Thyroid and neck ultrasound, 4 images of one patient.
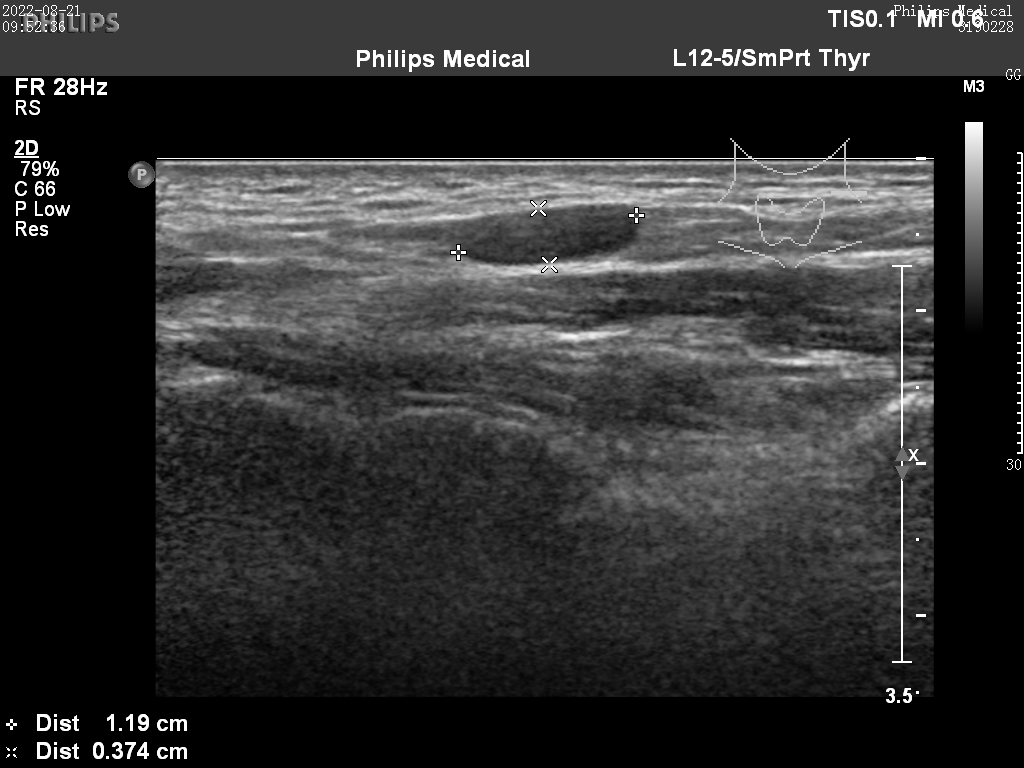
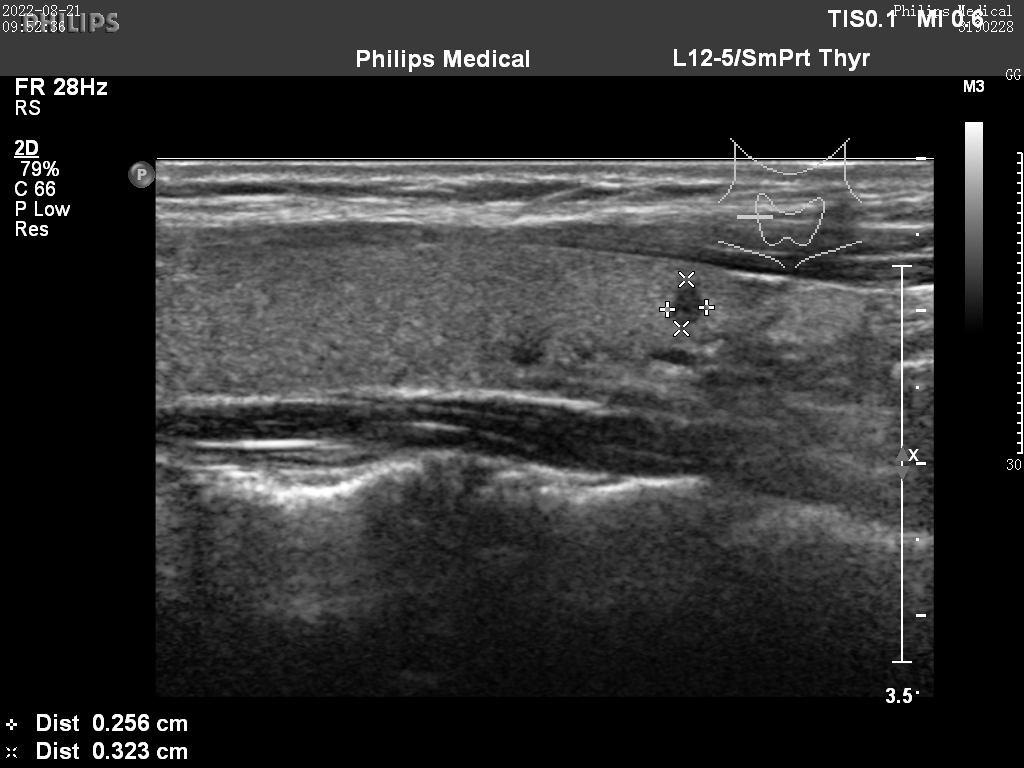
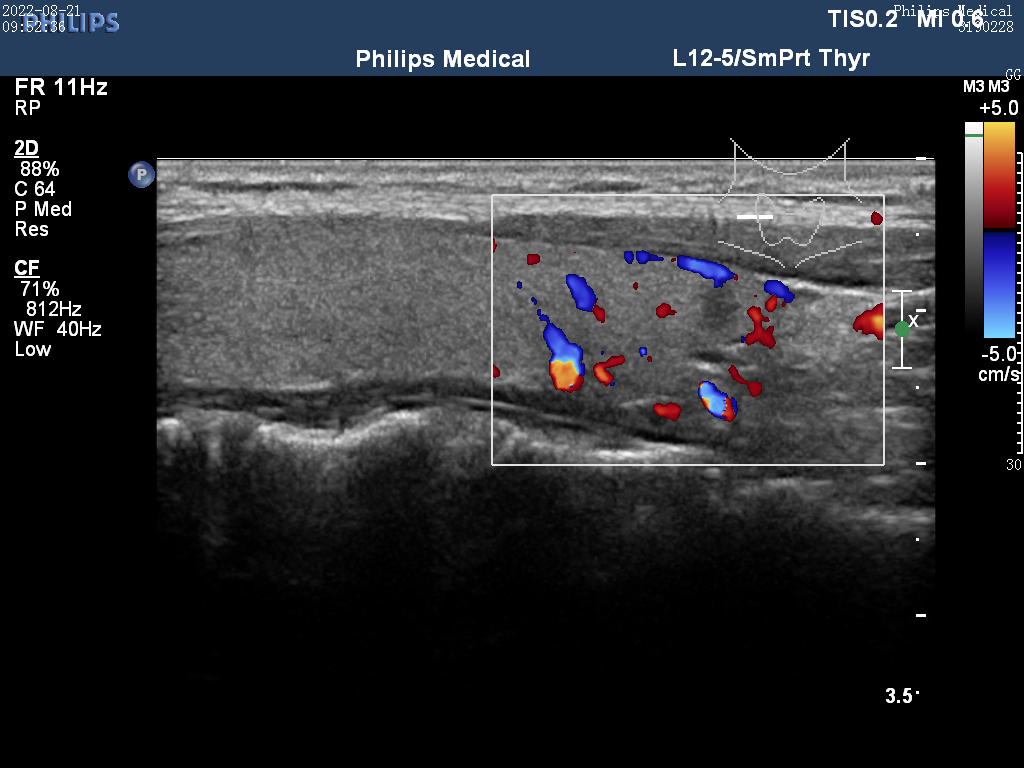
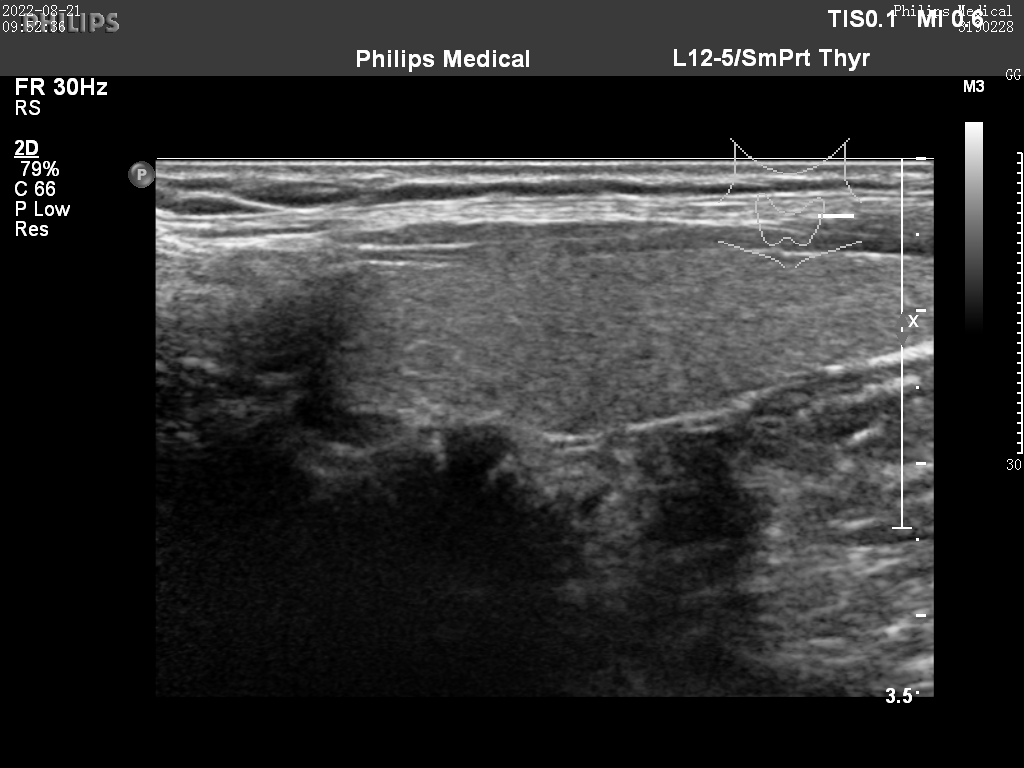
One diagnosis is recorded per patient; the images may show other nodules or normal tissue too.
{"images": [{"image": 1, "mode": "B-mode", "plane": null, "calipers": true}, {"image": 2, "mode": "B-mode", "plane": "longitudinal", "calipers": true}, {"image": 3, "mode": "colour Doppler", "plane": null, "calipers": false}, {"image": 4, "mode": "B-mode", "plane": null, "calipers": false}], "surgical_pathology": "malignant"}